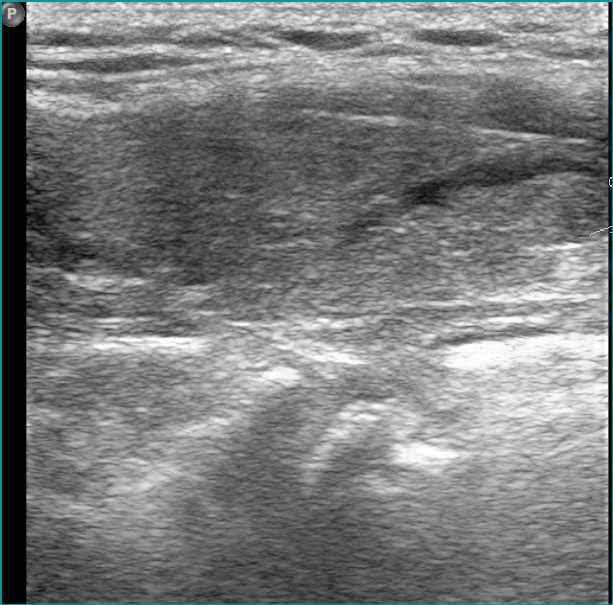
Ultrasound of the thyroid gland.
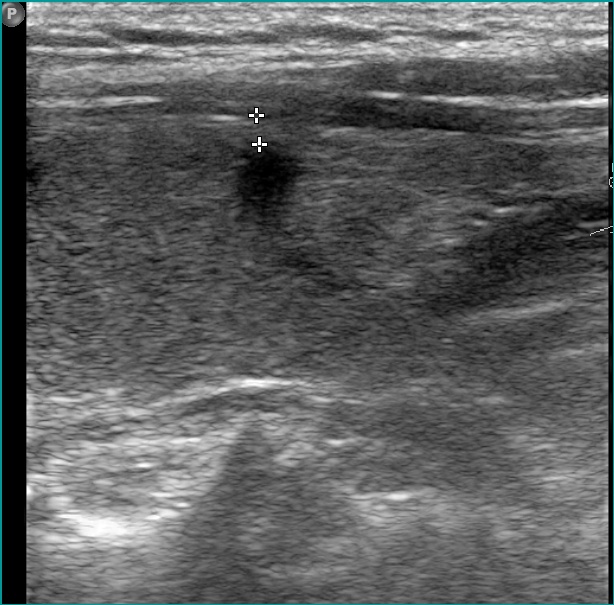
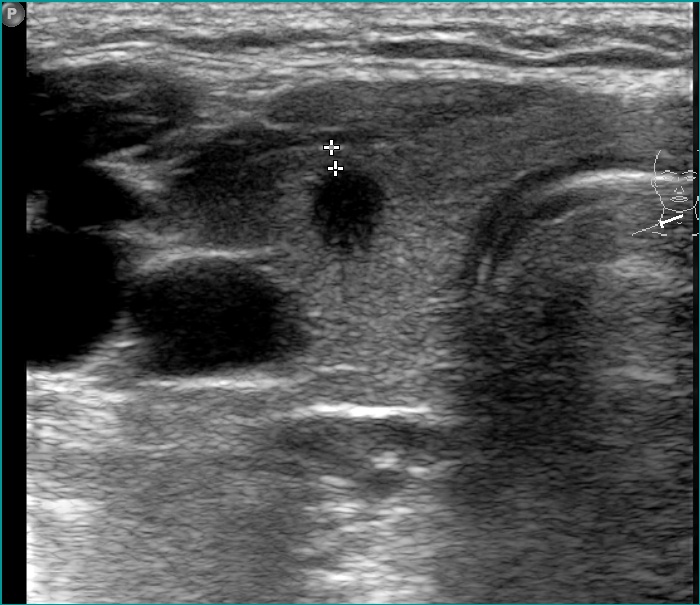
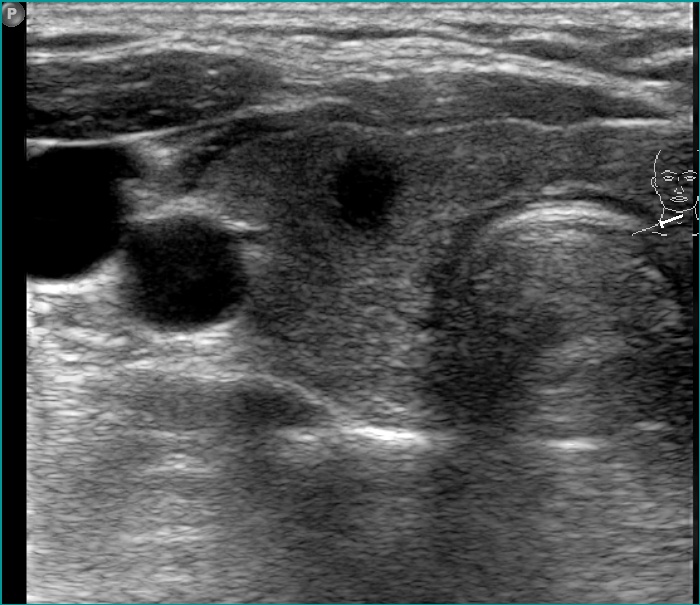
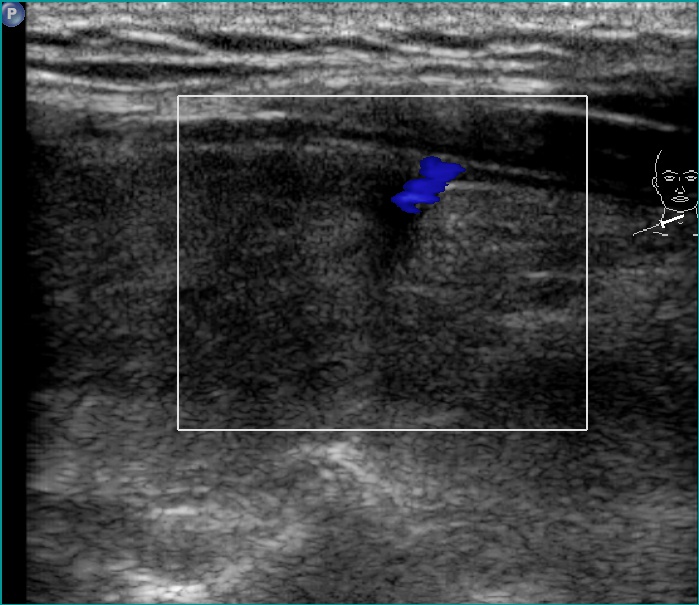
B-mode: images 1, 2, 3 and 4. Doppler: image 5. Transverse: images 3 and 4. Longitudinal: images 1 and 2. Calipers are placed on images 2 and 3.
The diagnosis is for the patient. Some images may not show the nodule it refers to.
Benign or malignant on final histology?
Malignant.